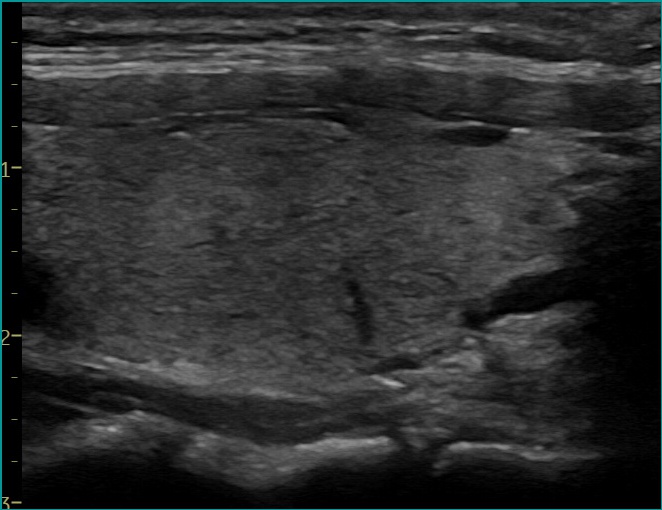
Ultrasound of the thyroid and neck.
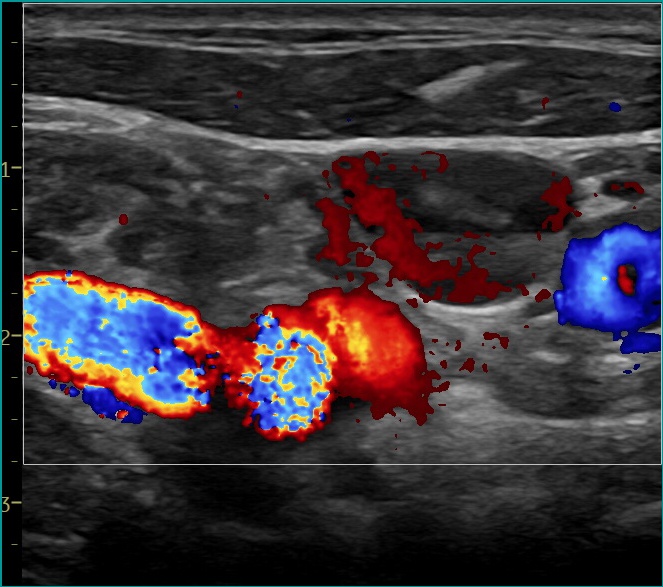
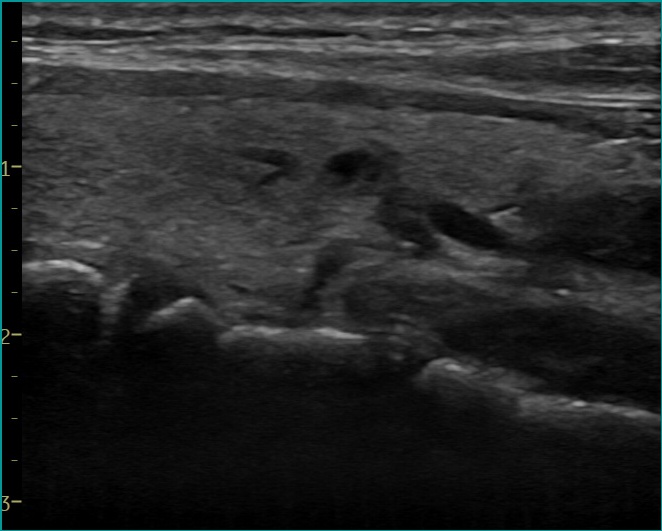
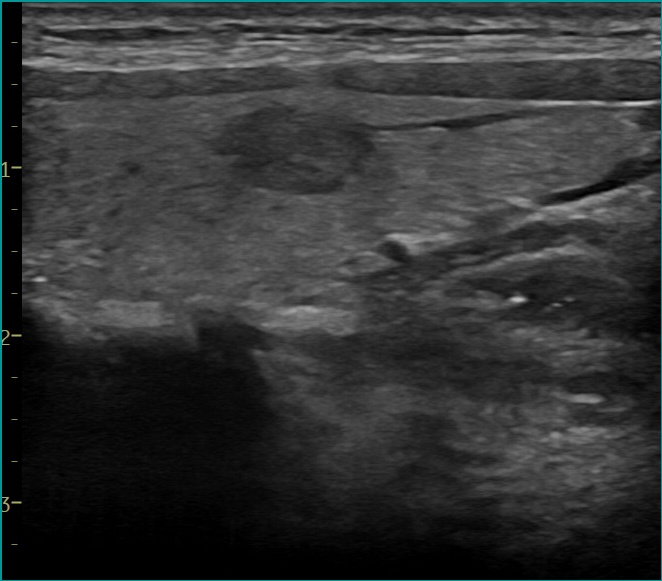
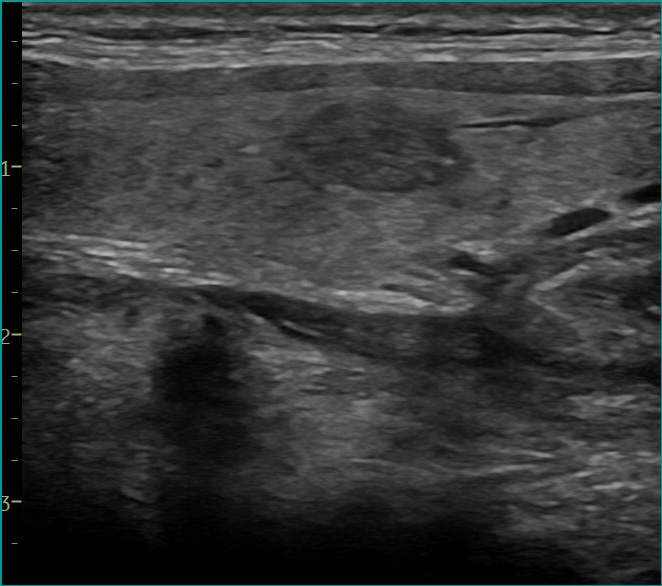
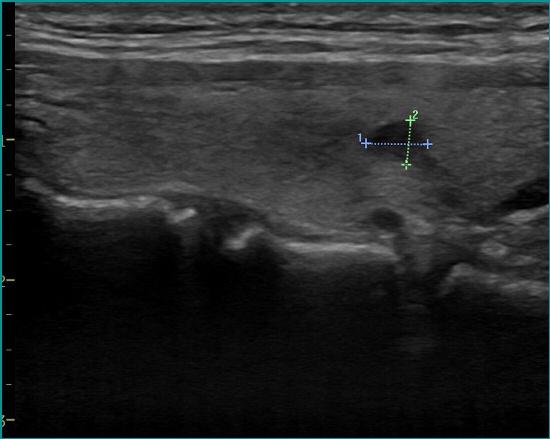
Grey-scale: images 1, 3, 4, 5 and 6. Colour Doppler: image 2. Longitudinal: images 1, 3, 4, 5 and 6. Calipers are placed on image 6.
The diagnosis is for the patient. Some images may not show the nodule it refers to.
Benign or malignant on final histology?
Benign.